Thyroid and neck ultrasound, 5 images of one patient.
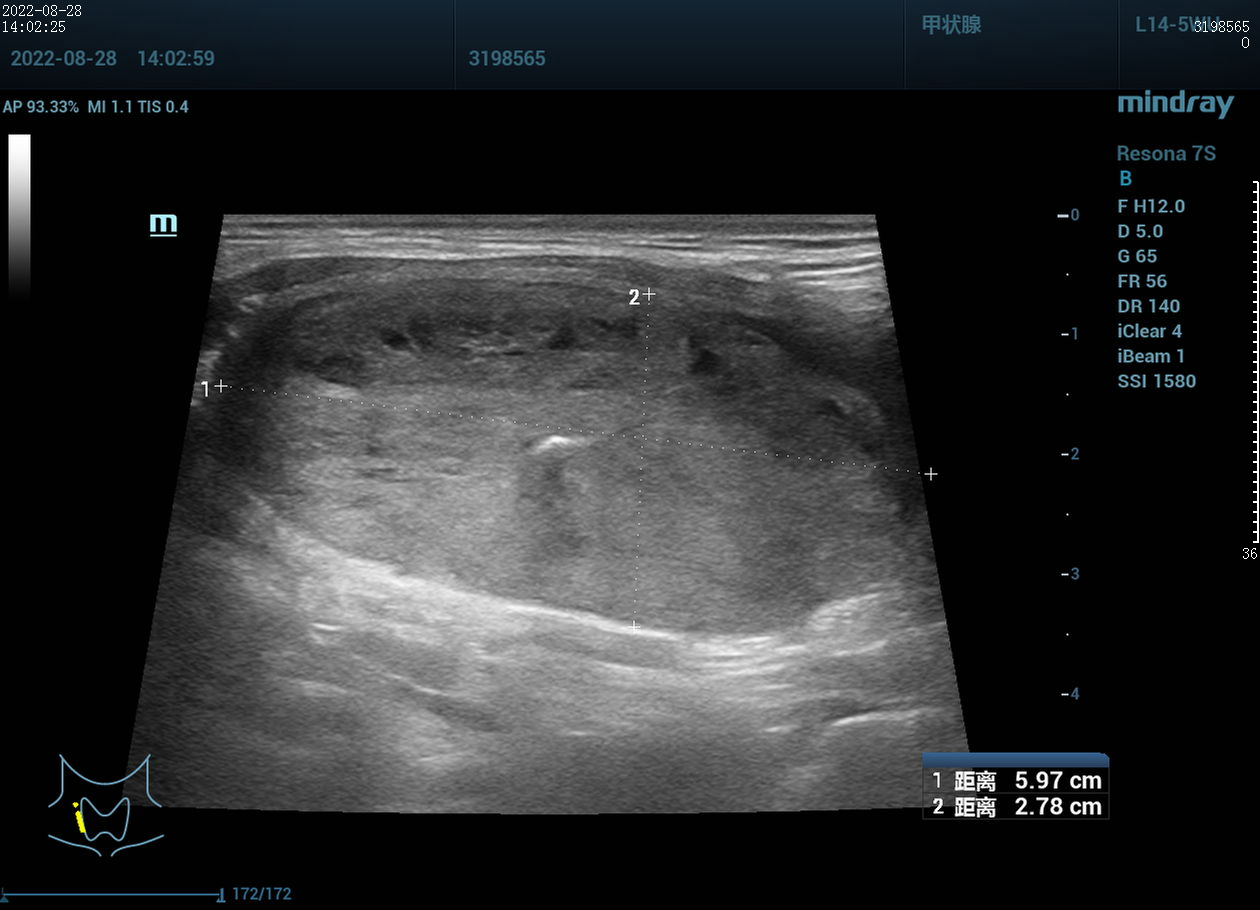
Image 1: Grey-scale, longitudinal, with calipers.
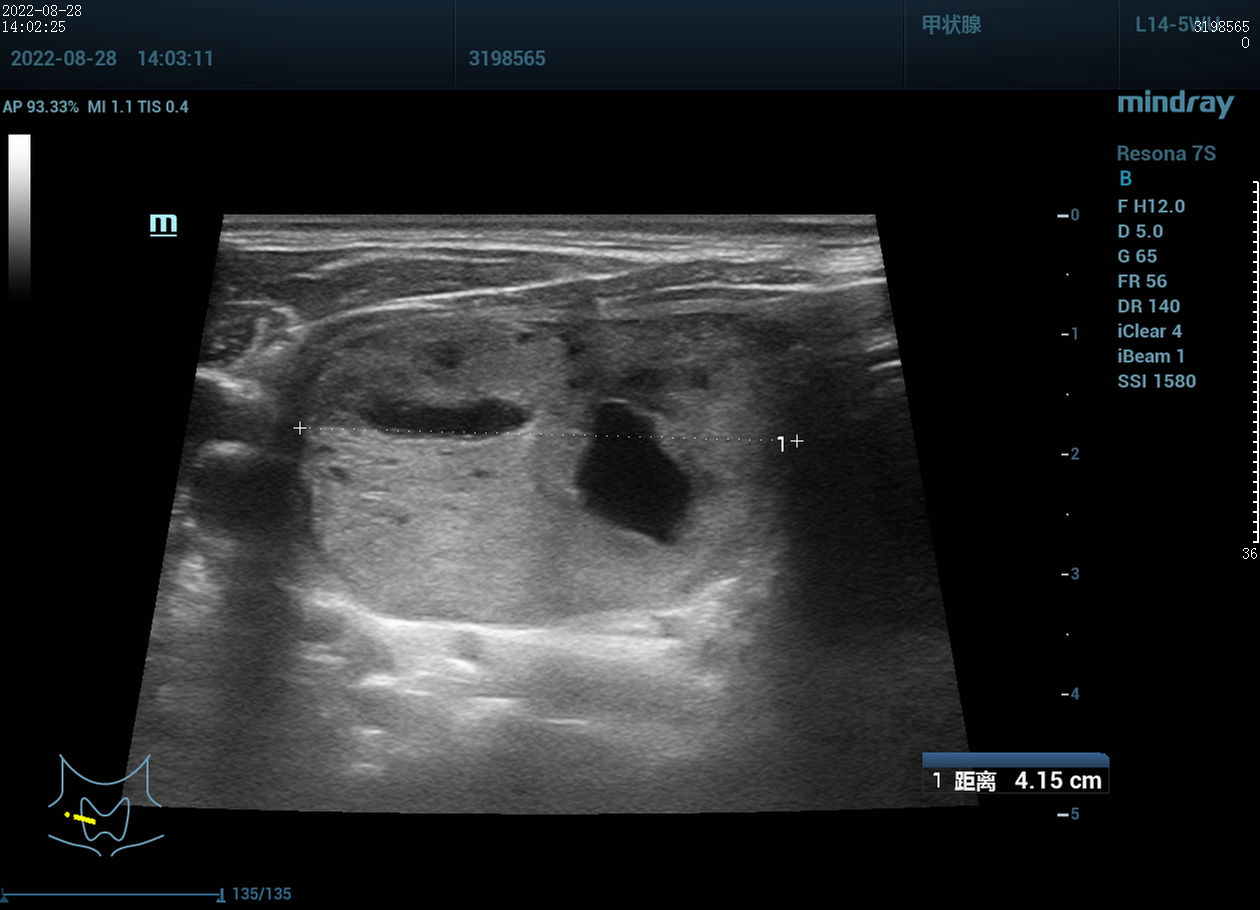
Image 2: Grey-scale, transverse, with calipers.
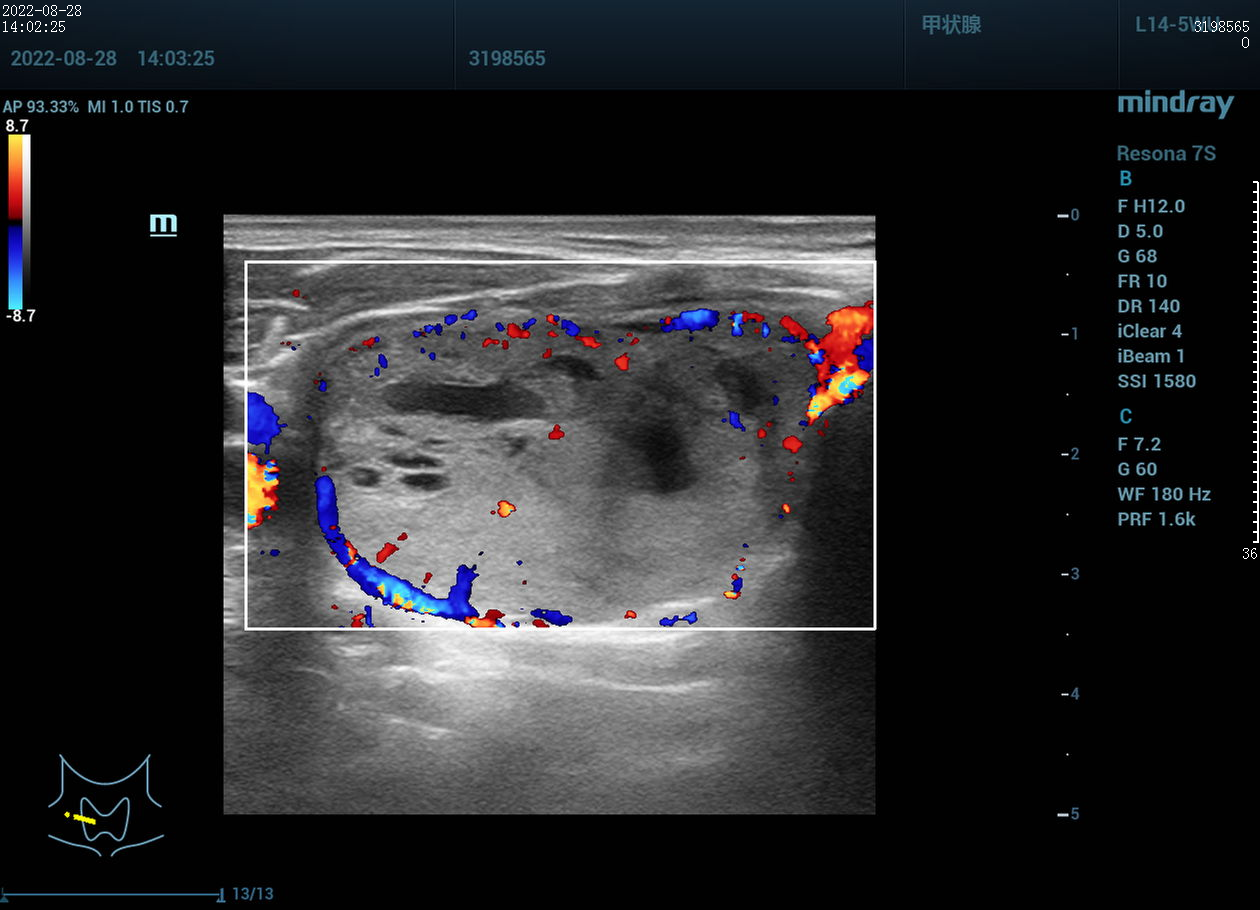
Image 3: Colour Doppler, transverse.
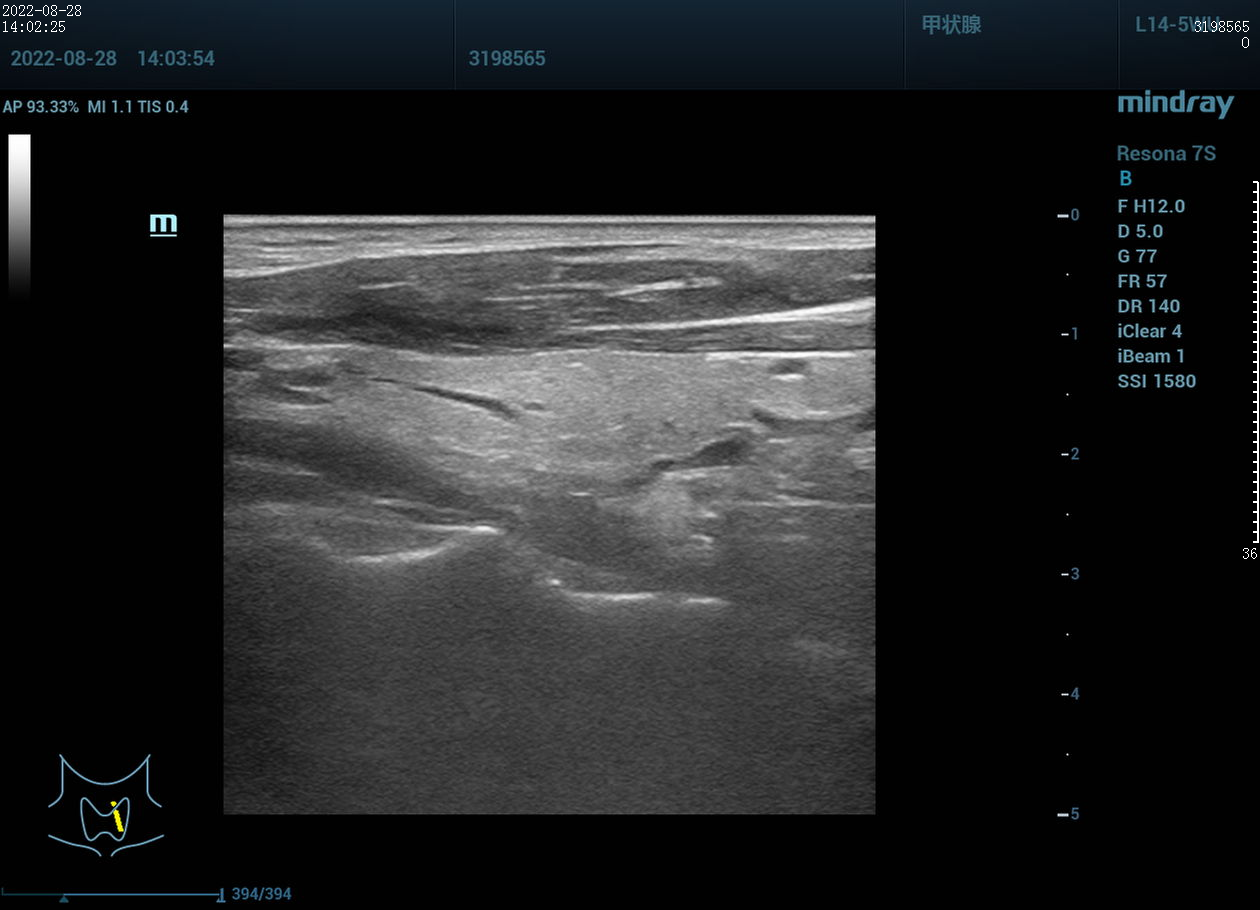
Image 4: Grey-scale, longitudinal.
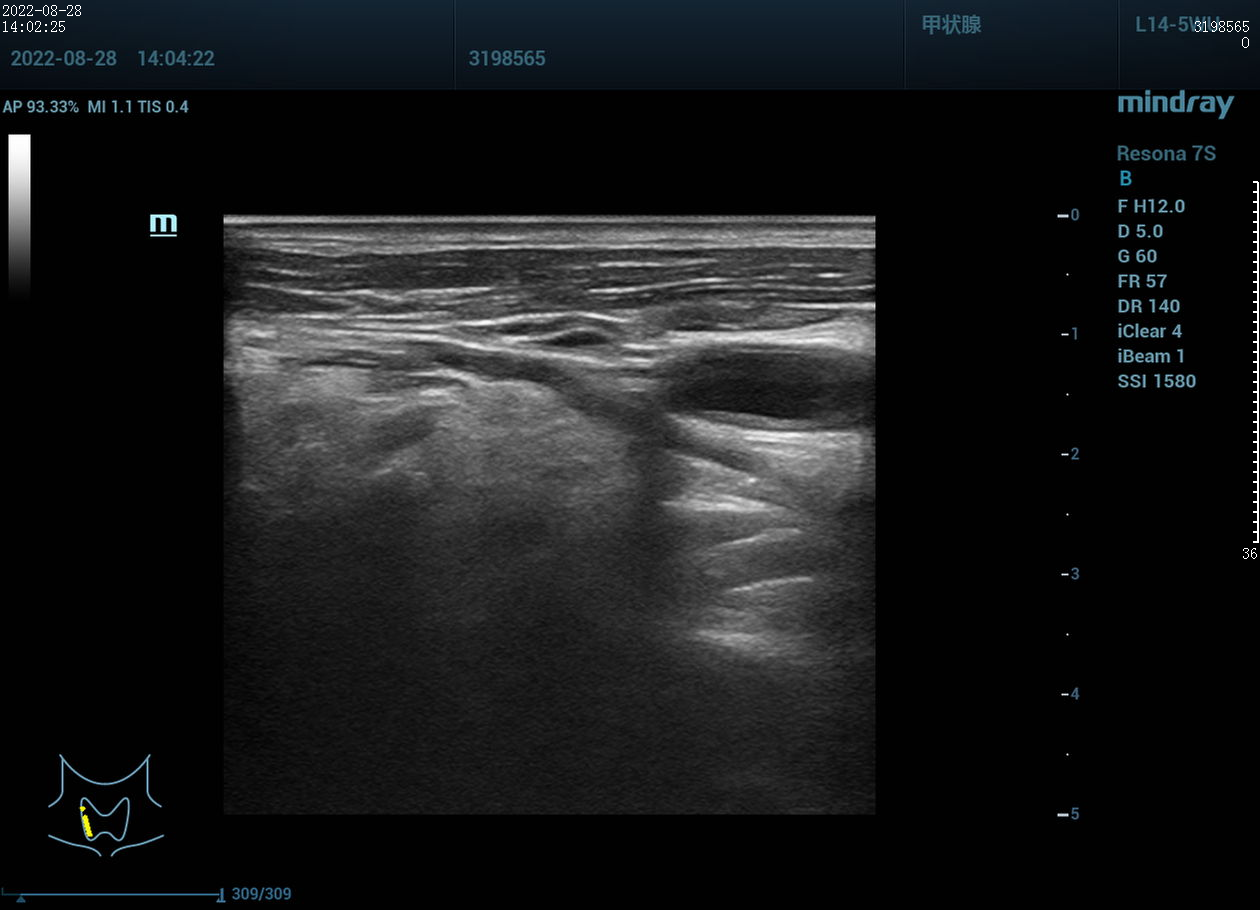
Image 5: Grey-scale.
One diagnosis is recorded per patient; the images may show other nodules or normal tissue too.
Pathology outcome: benign.